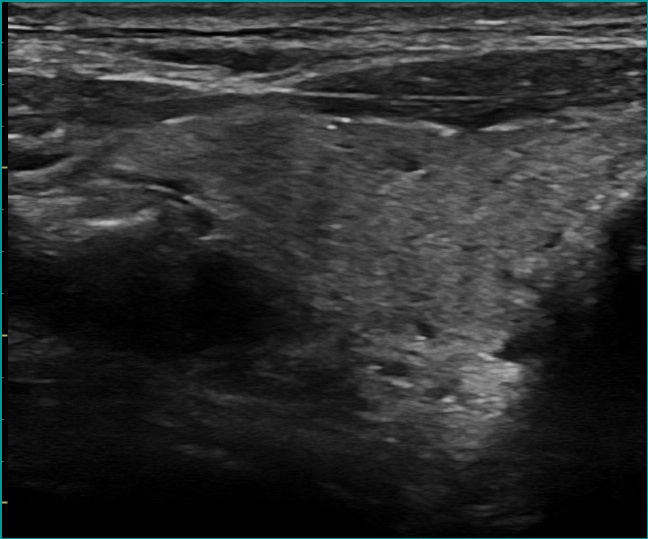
Ultrasound of the thyroid and neck.
Image 1: B-mode.
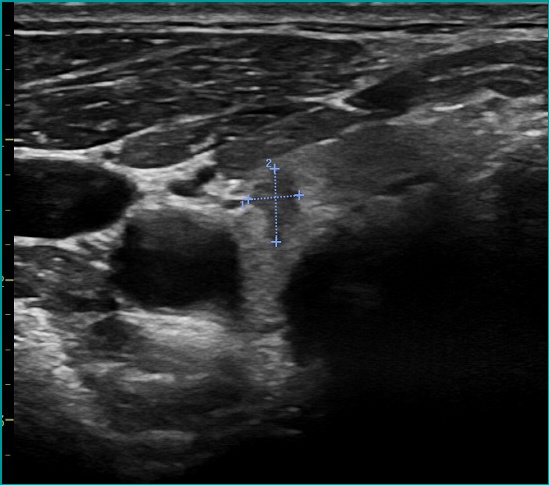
Image 2: B-mode, transverse, calipers placed.
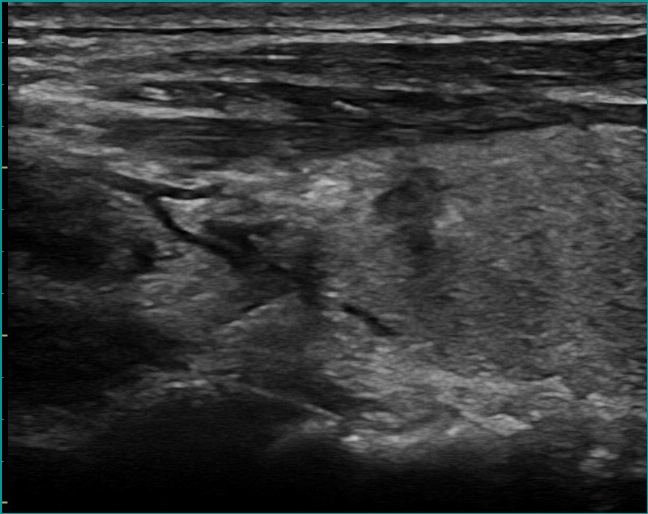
Image 3: B-mode.
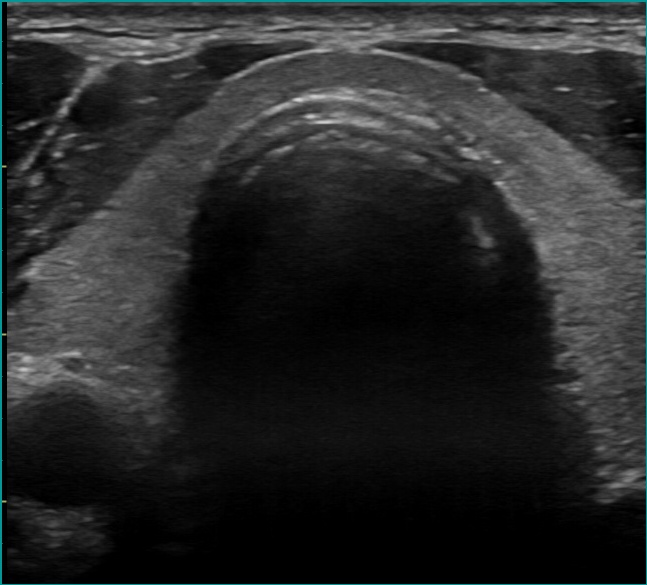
Image 4: B-mode, transverse.
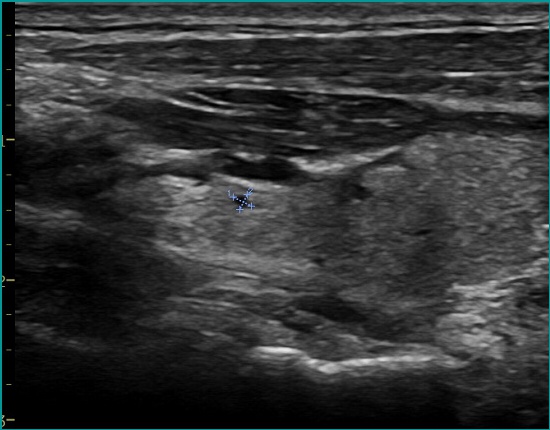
Image 5: B-mode, longitudinal, calipers placed.
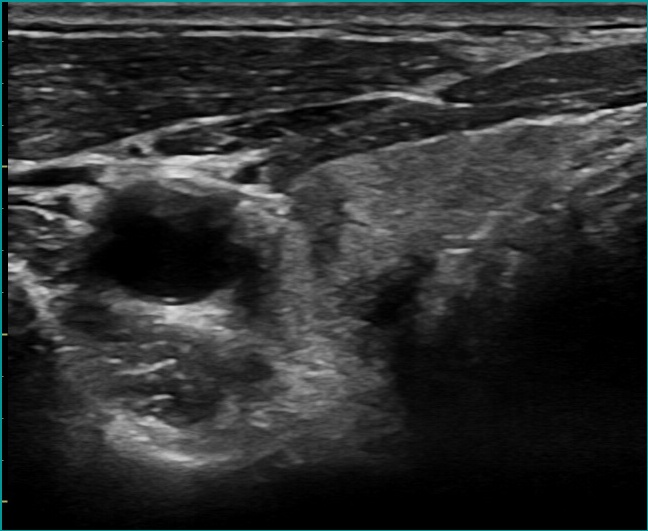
Image 6: B-mode, transverse.
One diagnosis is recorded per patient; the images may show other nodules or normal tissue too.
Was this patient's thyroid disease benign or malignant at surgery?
Malignant.